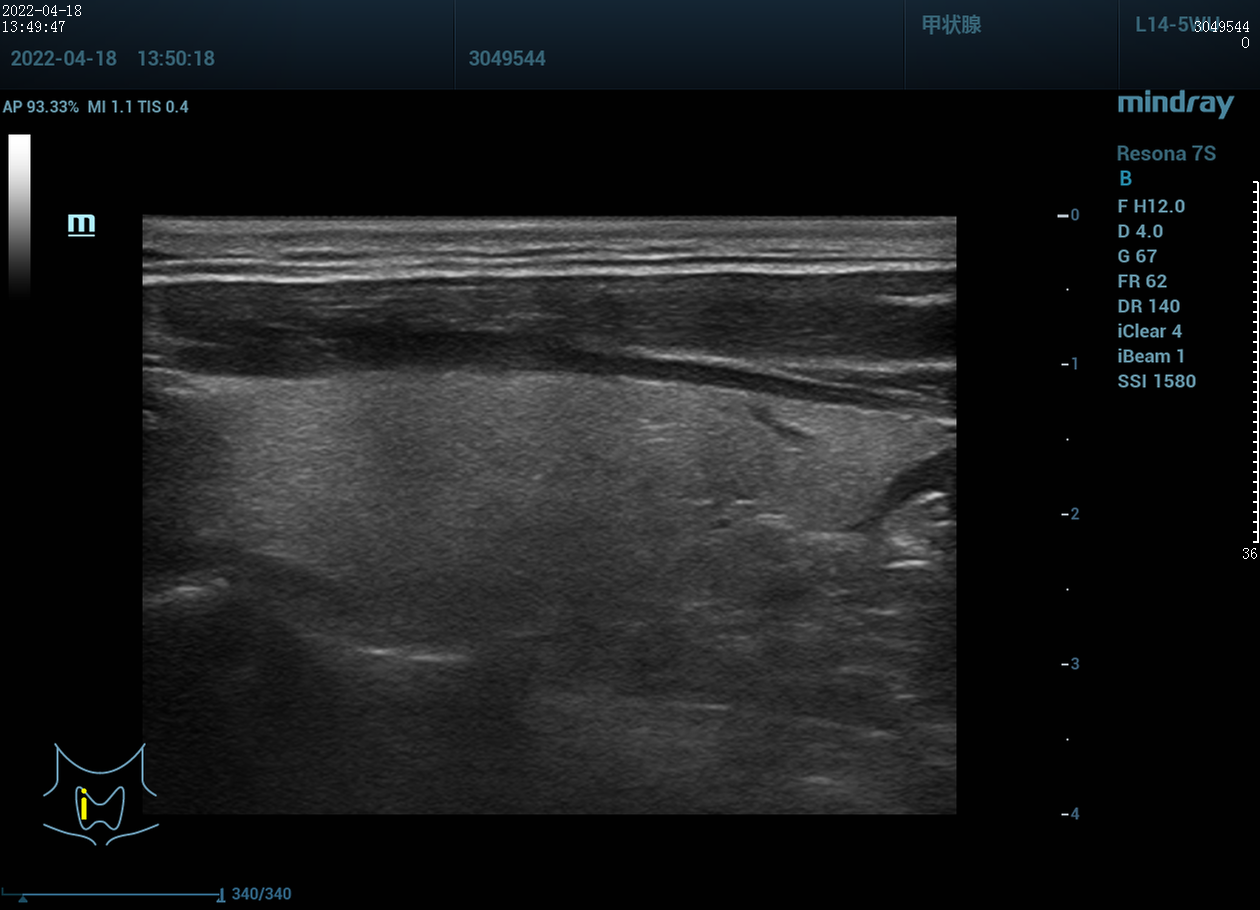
Thyroid and neck sonography.
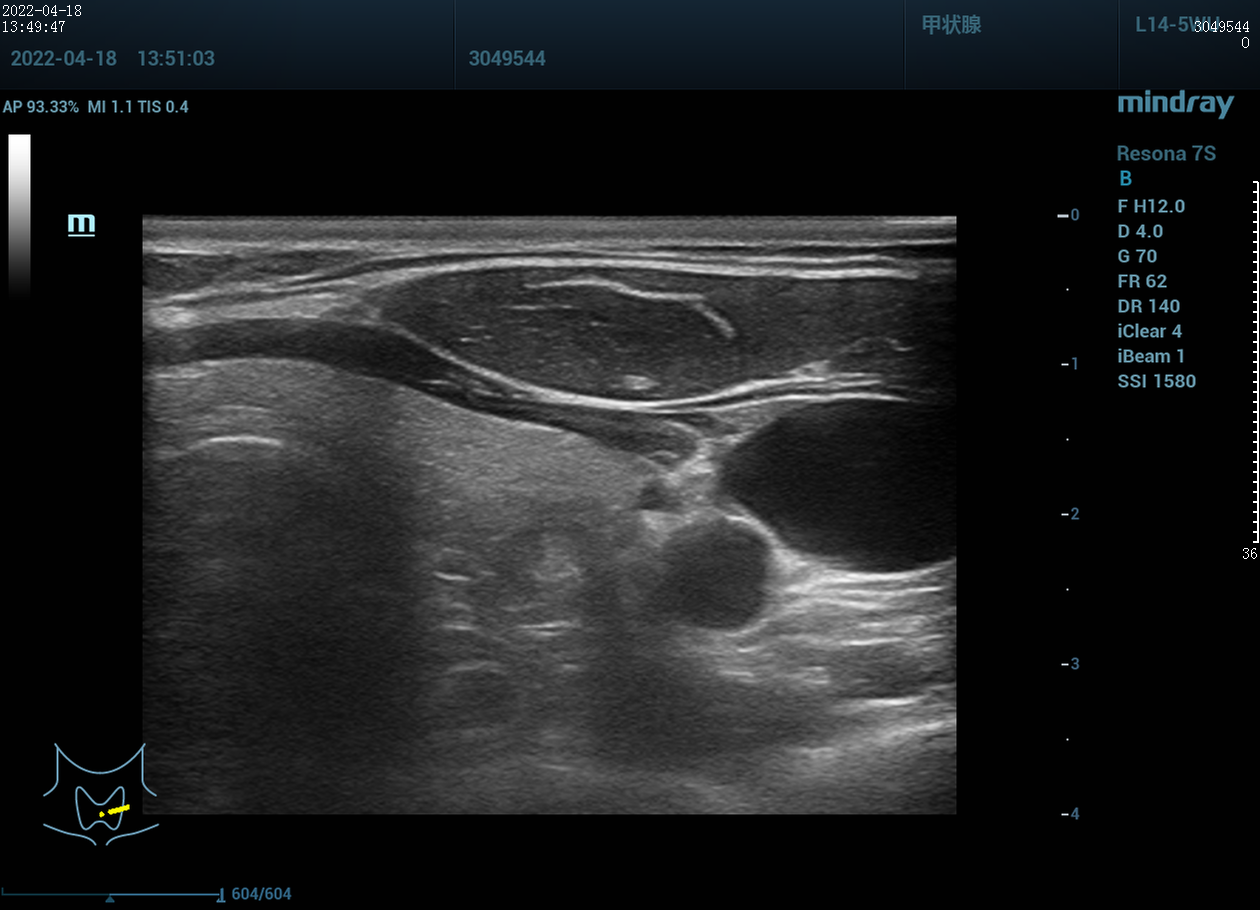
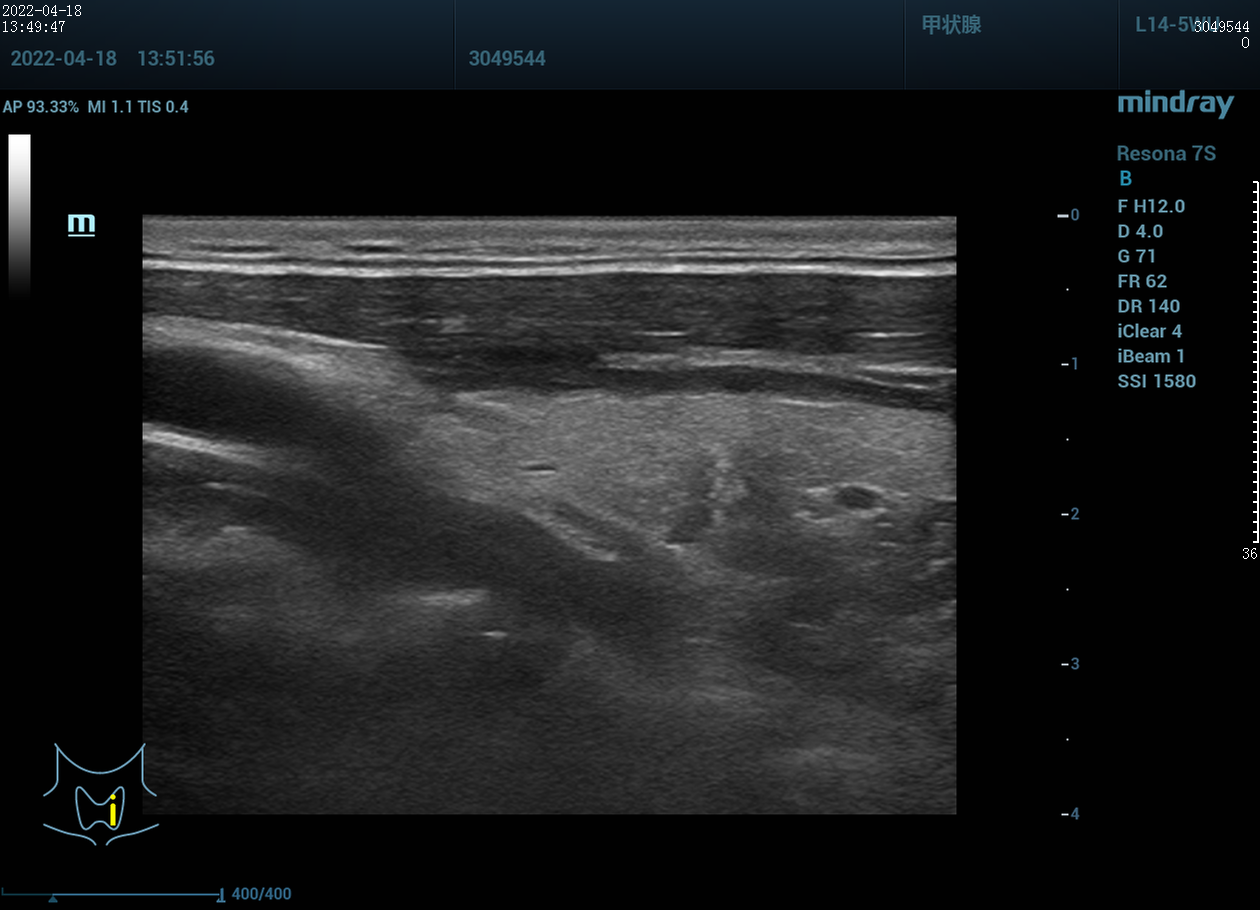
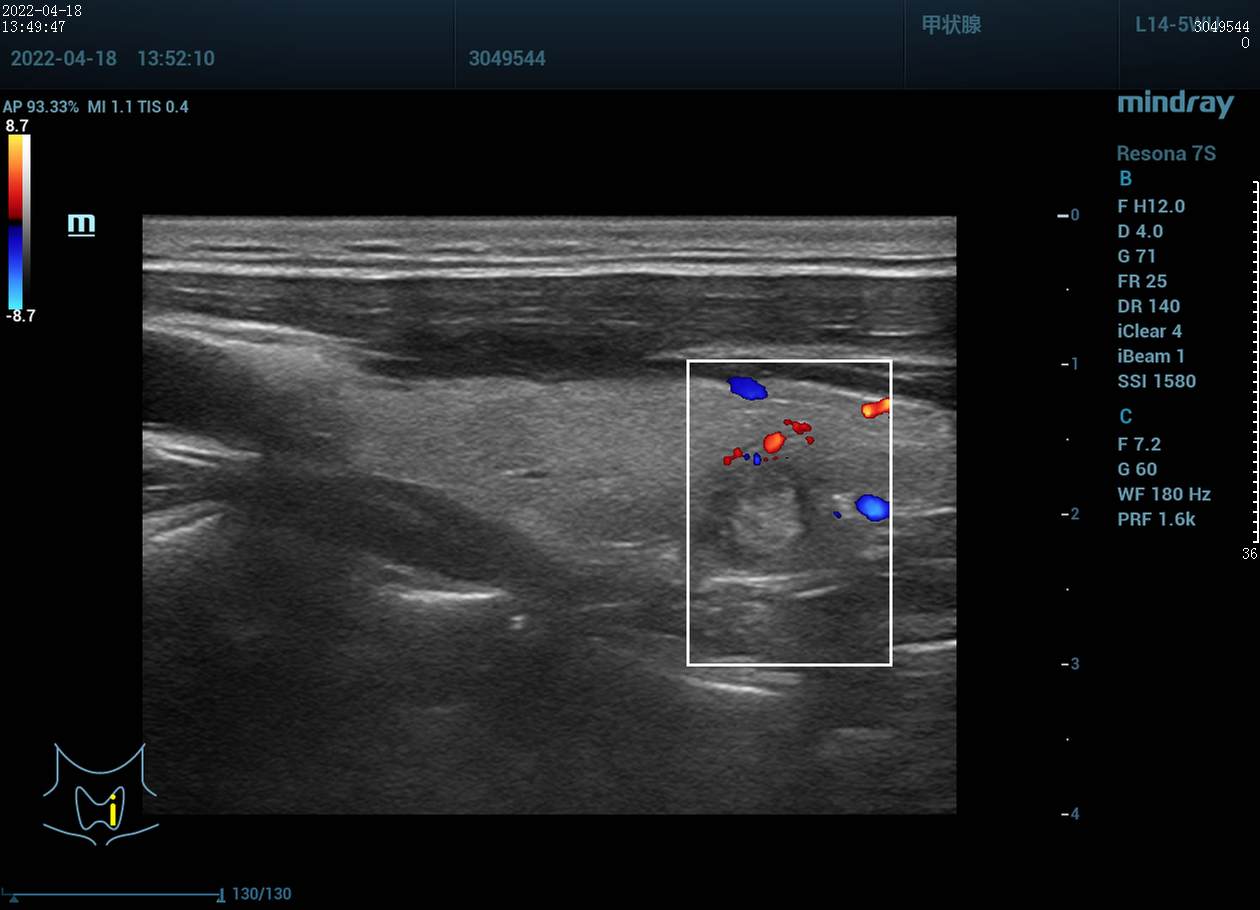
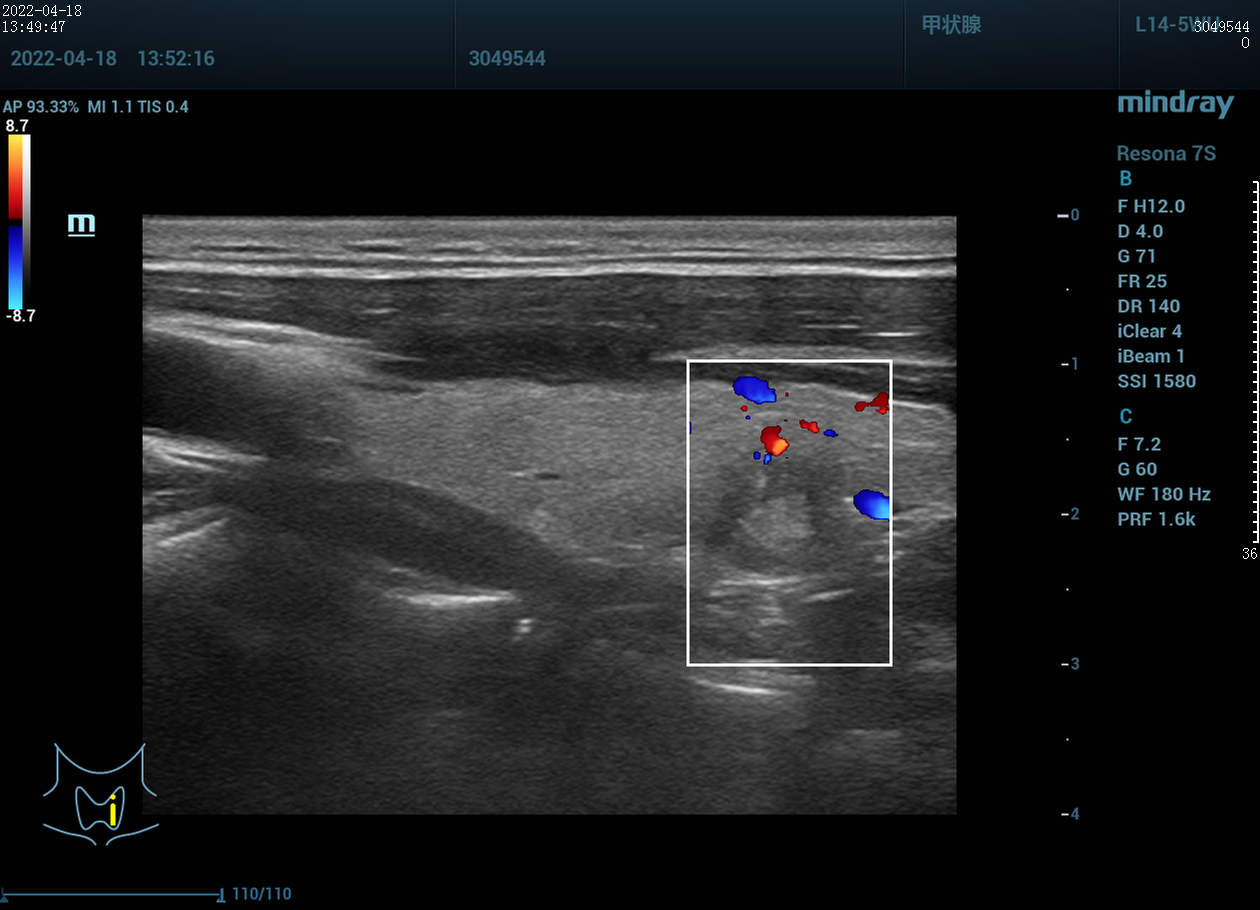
Grey-scale: images 1, 2 and 3. Colour flow Doppler: images 4 and 5. Transverse: image 2. Longitudinal: images 1, 3, 4 and 5. No calipers are shown.
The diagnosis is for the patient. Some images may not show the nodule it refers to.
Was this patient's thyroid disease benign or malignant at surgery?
Surgical histology: benign.